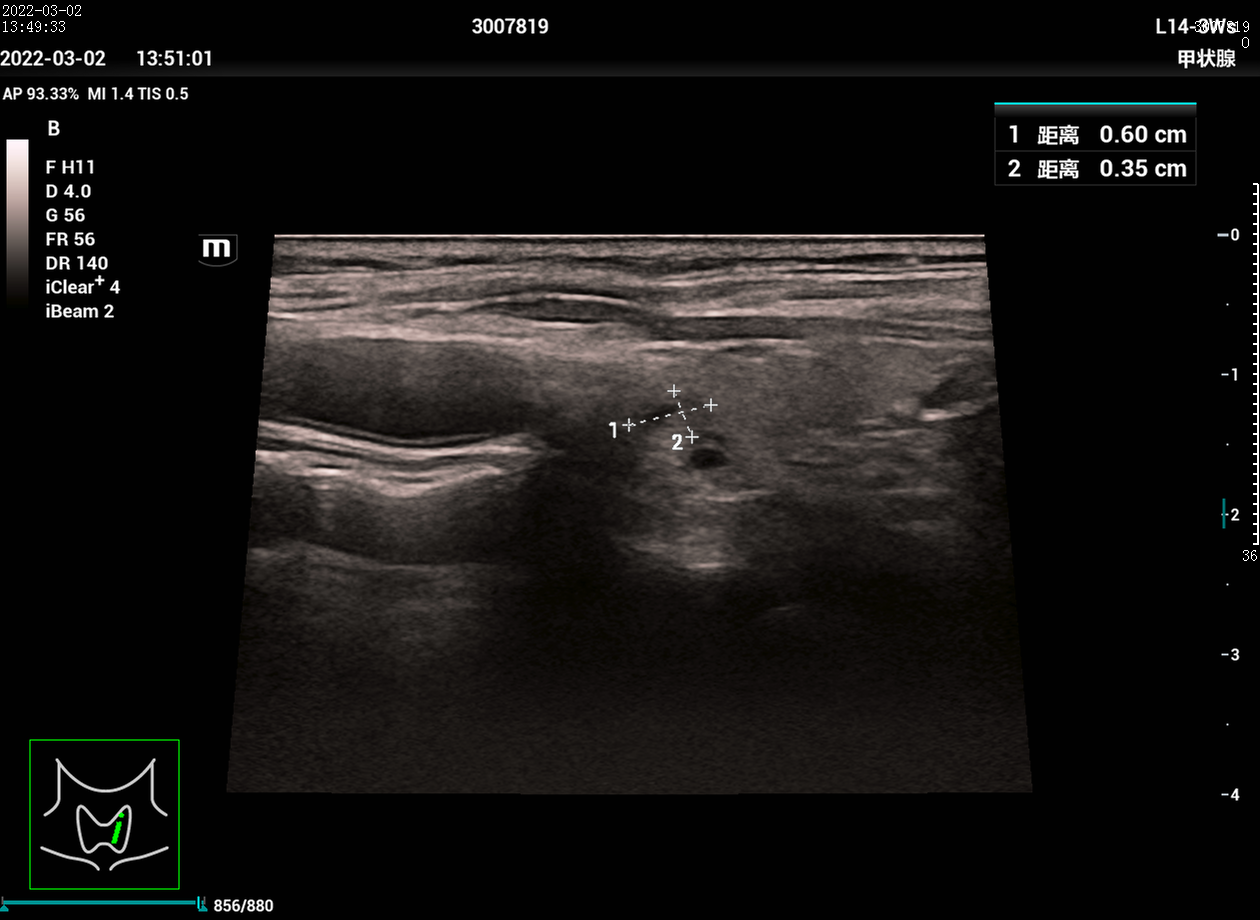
Thyroid and neck sonography.
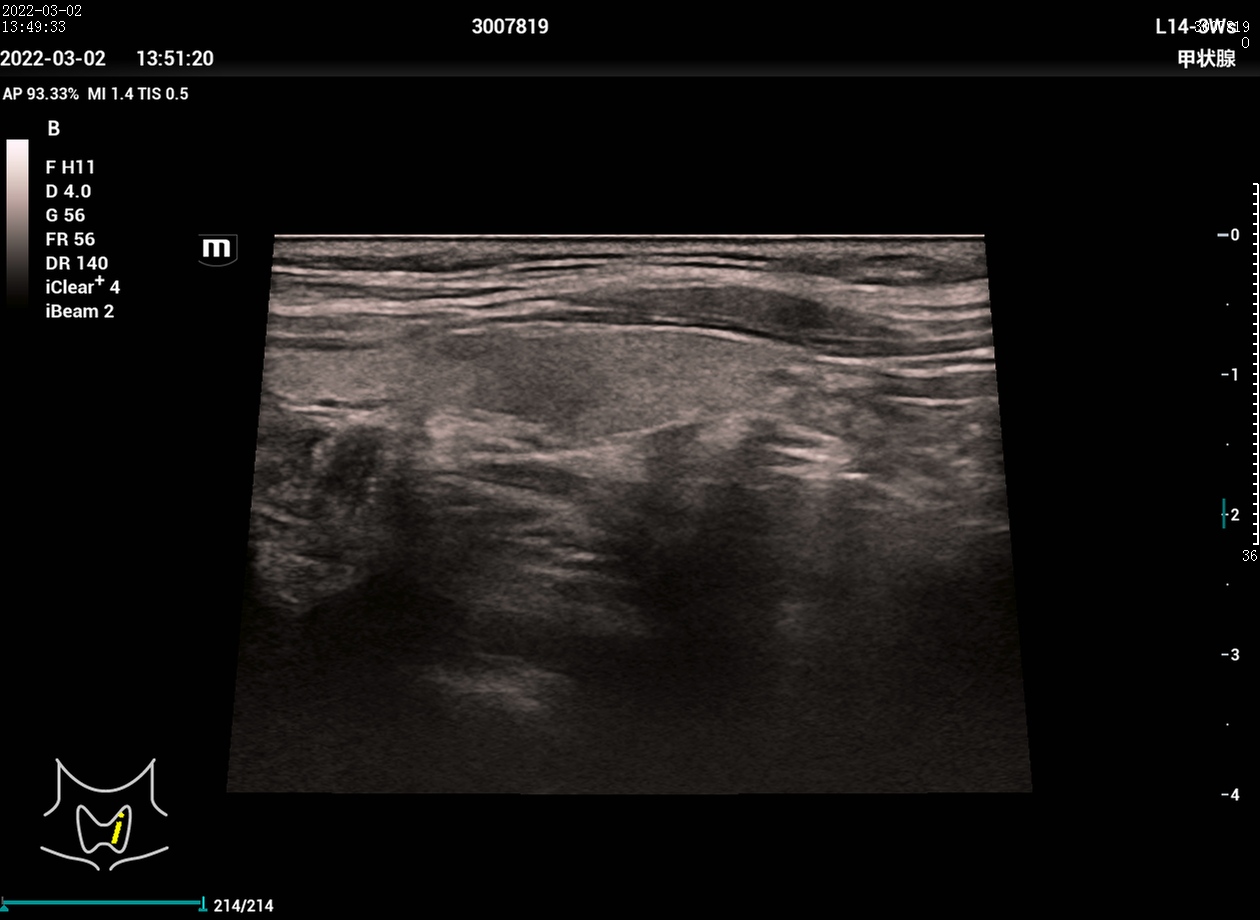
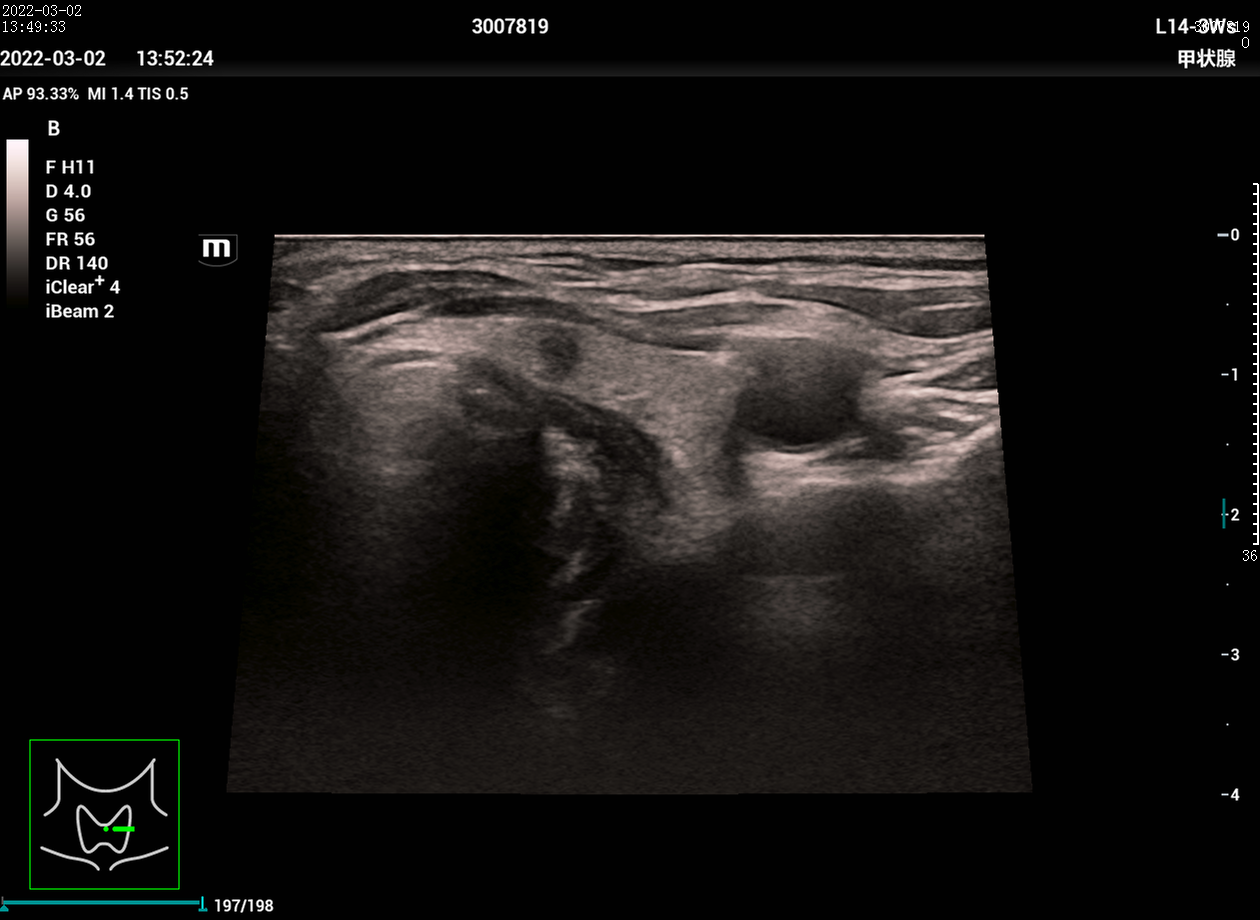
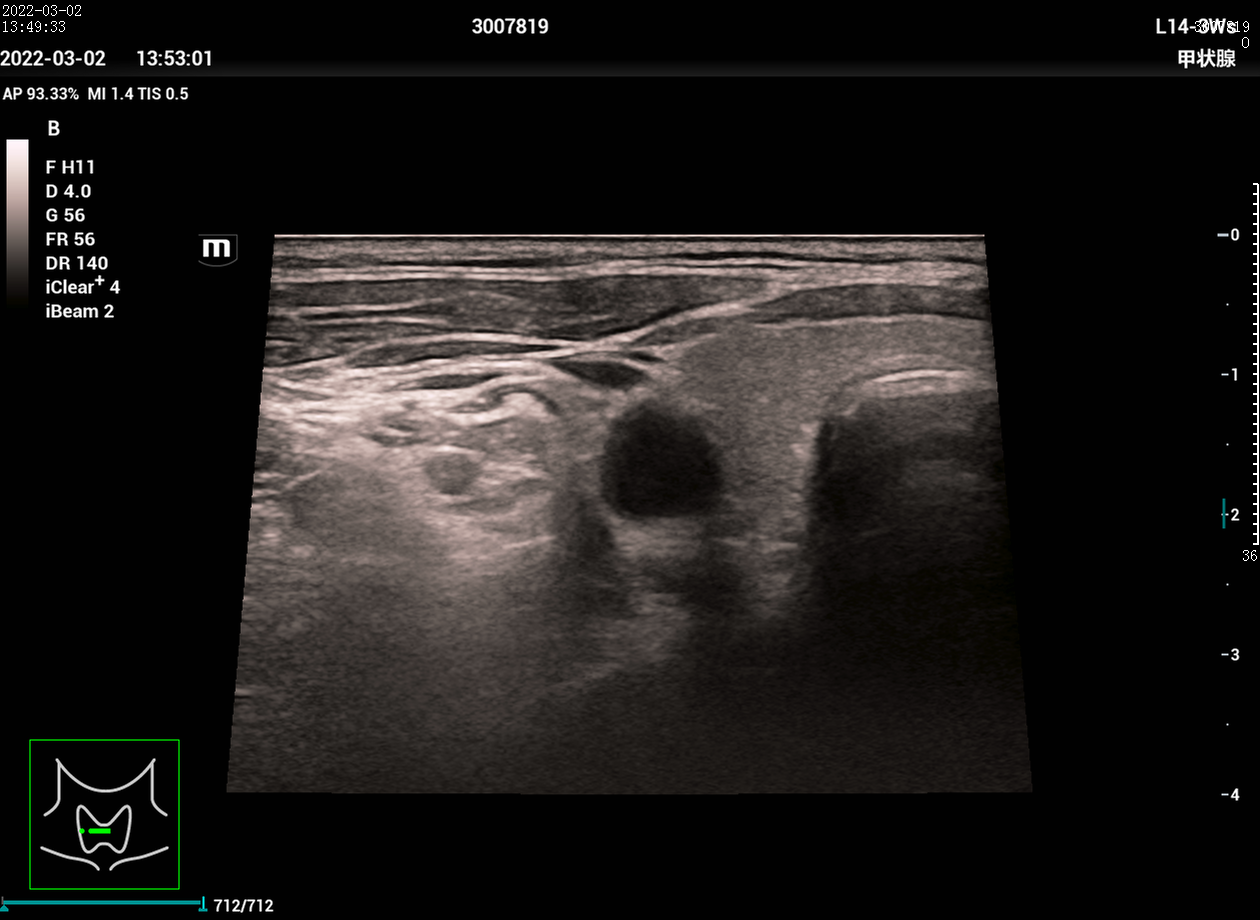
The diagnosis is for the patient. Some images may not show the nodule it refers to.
{"images": [{"image": 1, "mode": "B-mode", "plane": "longitudinal", "calipers": true}, {"image": 2, "mode": "B-mode", "plane": "longitudinal", "calipers": false}, {"image": 3, "mode": "B-mode", "plane": "transverse", "calipers": false}, {"image": 4, "mode": "B-mode", "plane": "transverse", "calipers": false}], "surgical_pathology": "benign"}